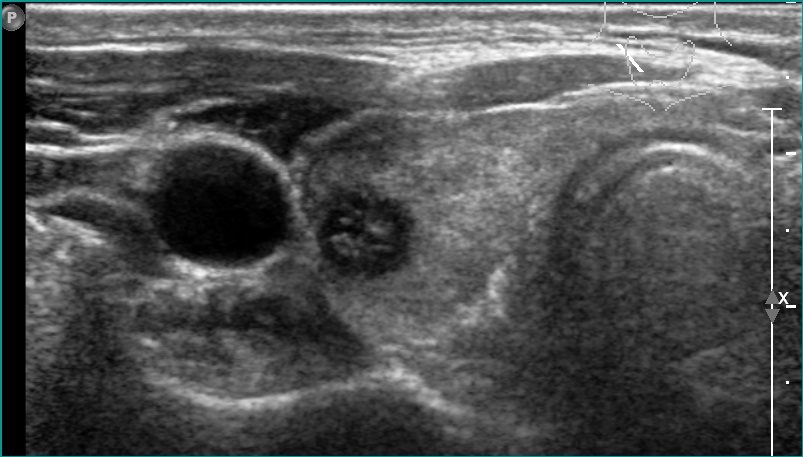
Ultrasound of the thyroid gland.
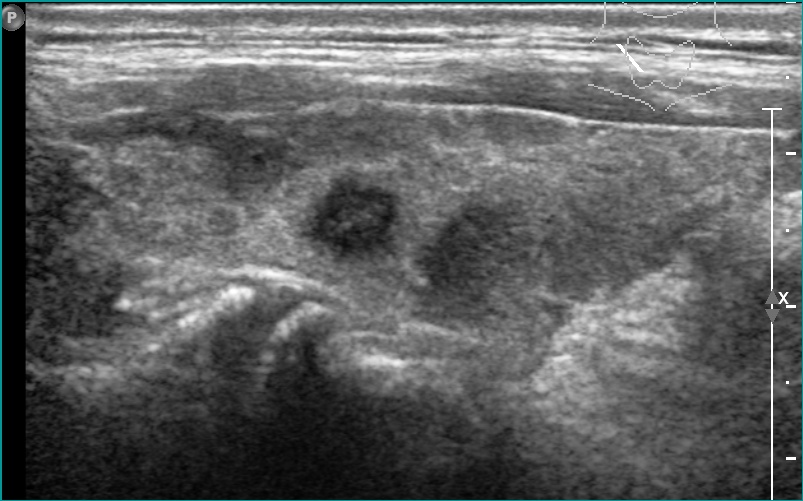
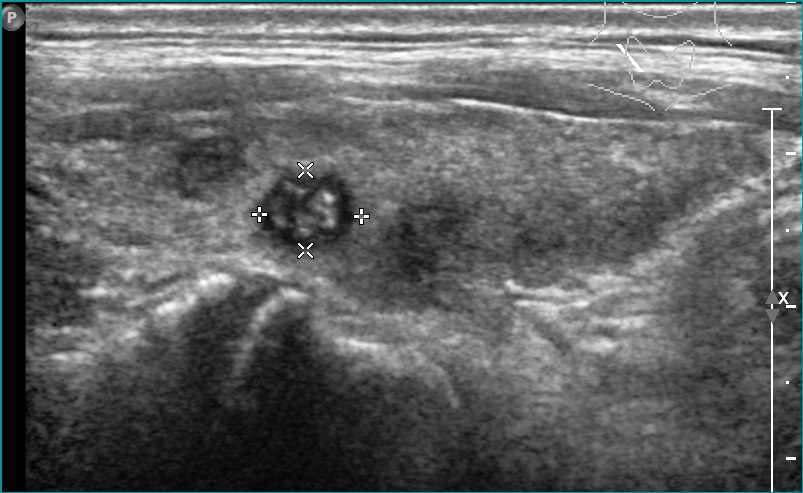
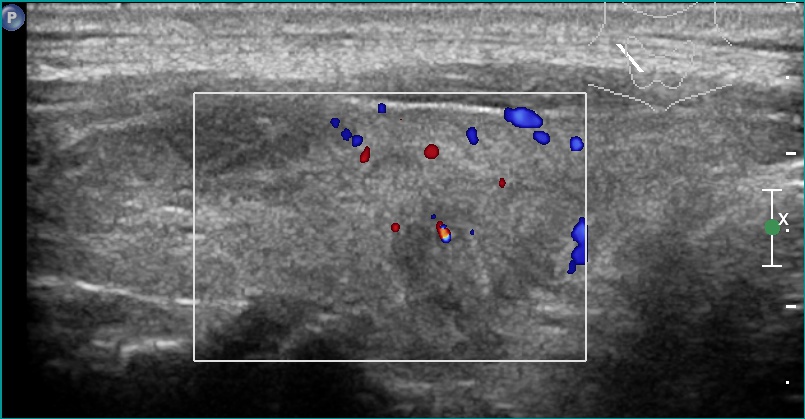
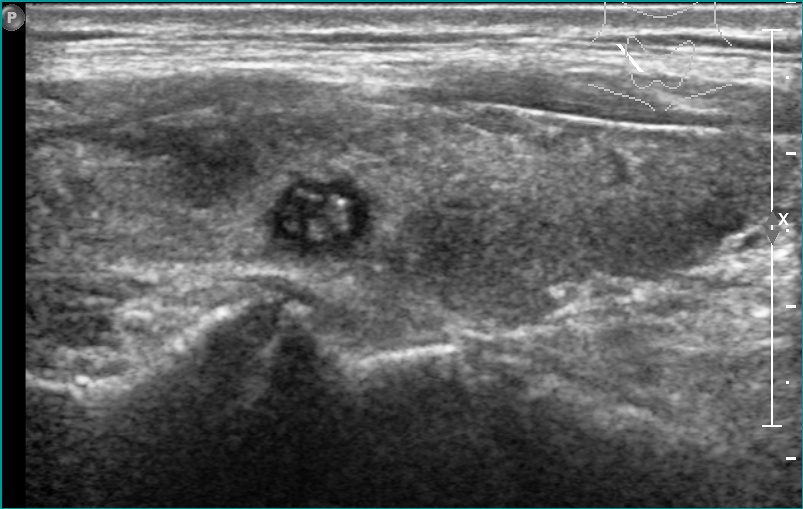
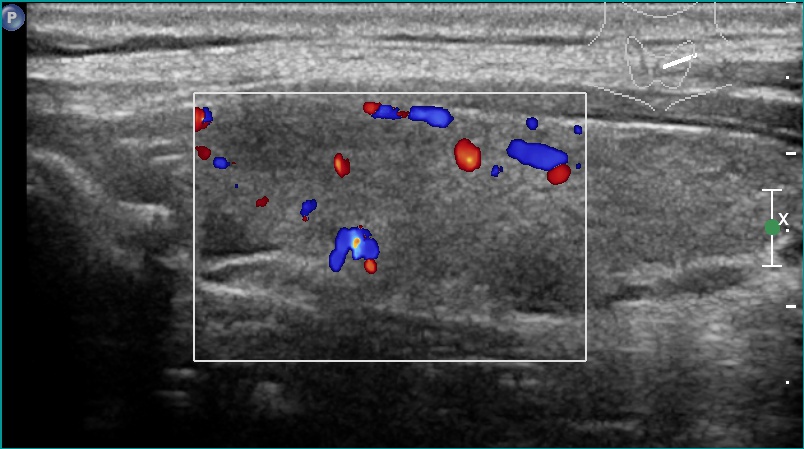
Grey-scale: images 1, 2, 3 and 5. Colour Doppler: images 4 and 6. Transverse: image 1. Calipers on image 3.
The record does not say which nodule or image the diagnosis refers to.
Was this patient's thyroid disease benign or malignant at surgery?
Benign.